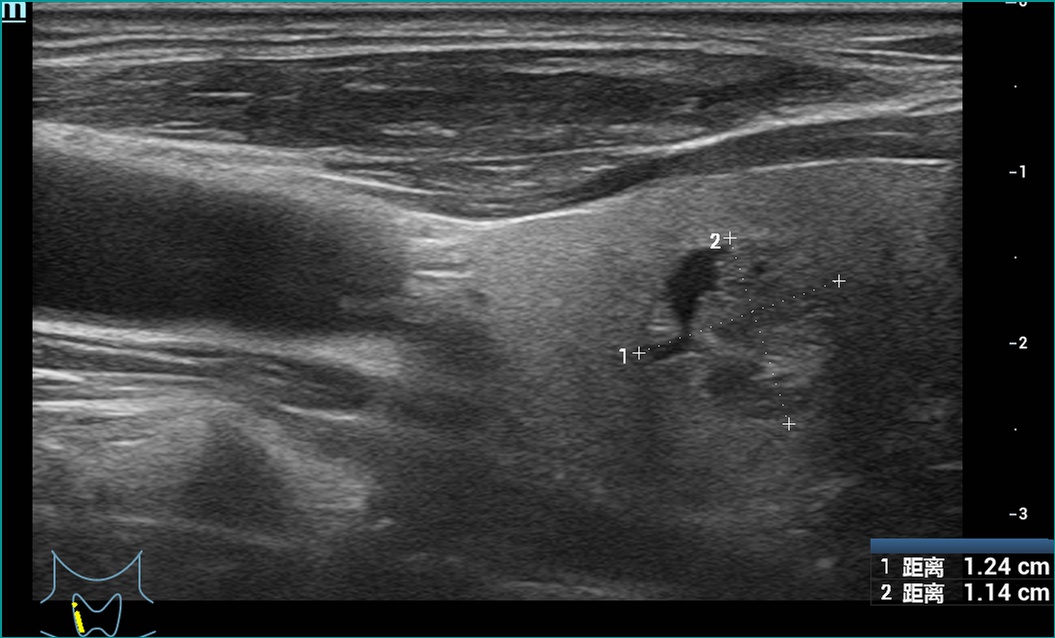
Thyroid ultrasound examination.
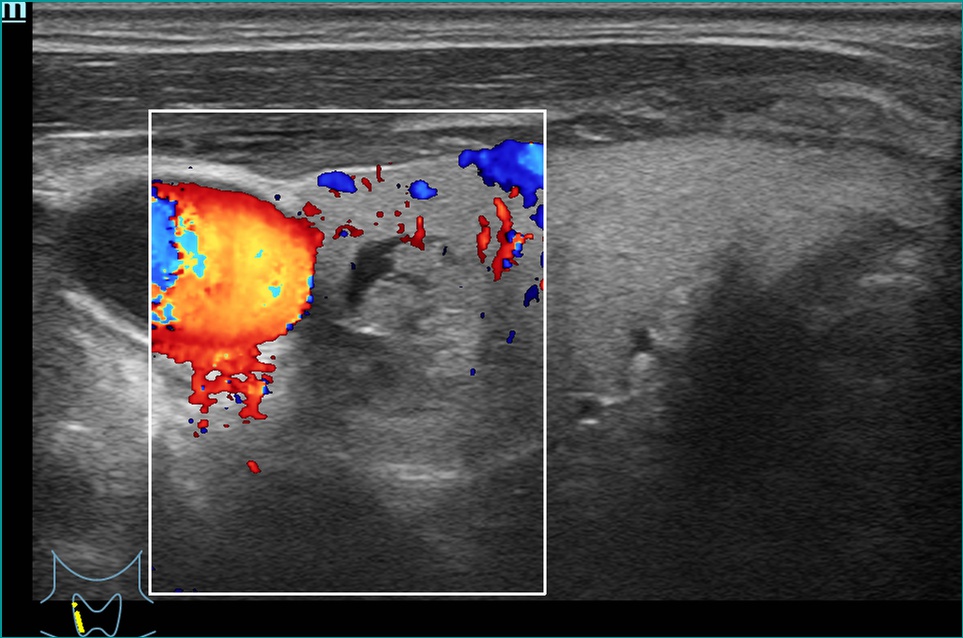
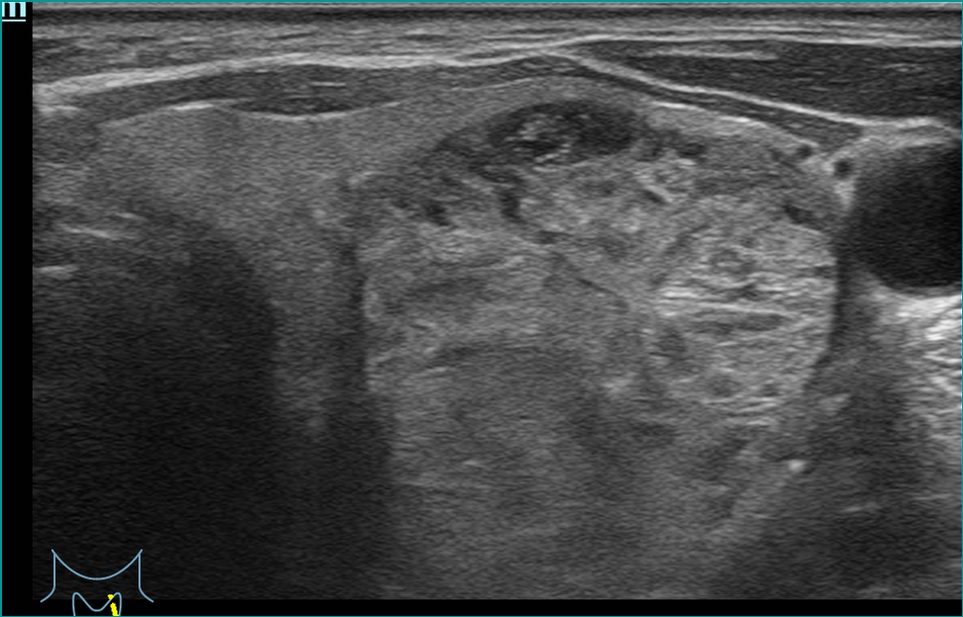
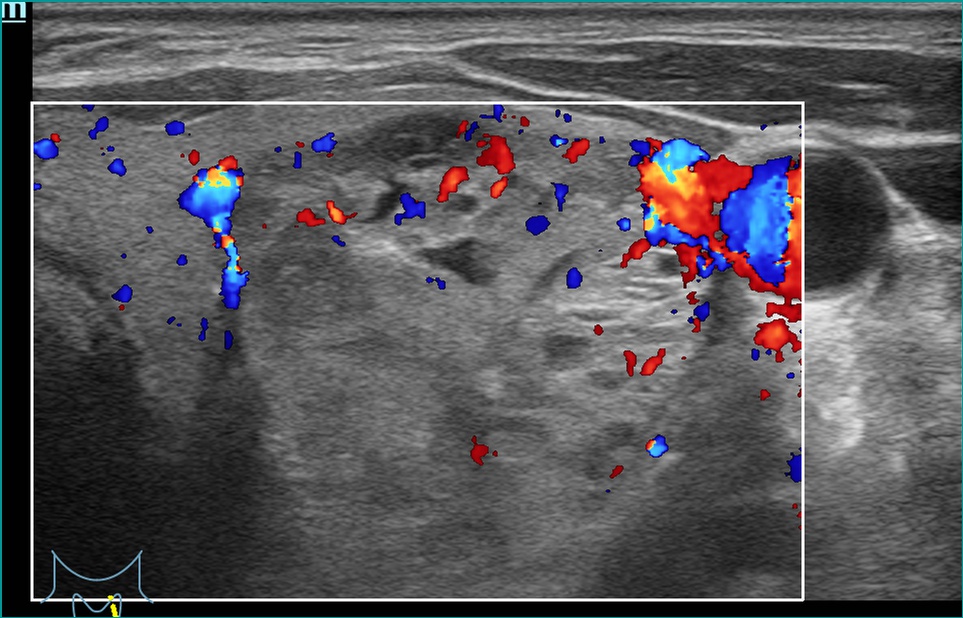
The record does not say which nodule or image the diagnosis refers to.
{"images": [{"image": 1, "mode": "B-mode", "plane": null, "calipers": true}, {"image": 2, "mode": "colour Doppler", "plane": null, "calipers": false}, {"image": 3, "mode": "B-mode", "plane": "transverse", "calipers": false}, {"image": 4, "mode": "colour Doppler", "plane": "transverse", "calipers": false}], "surgical_pathology": "benign"}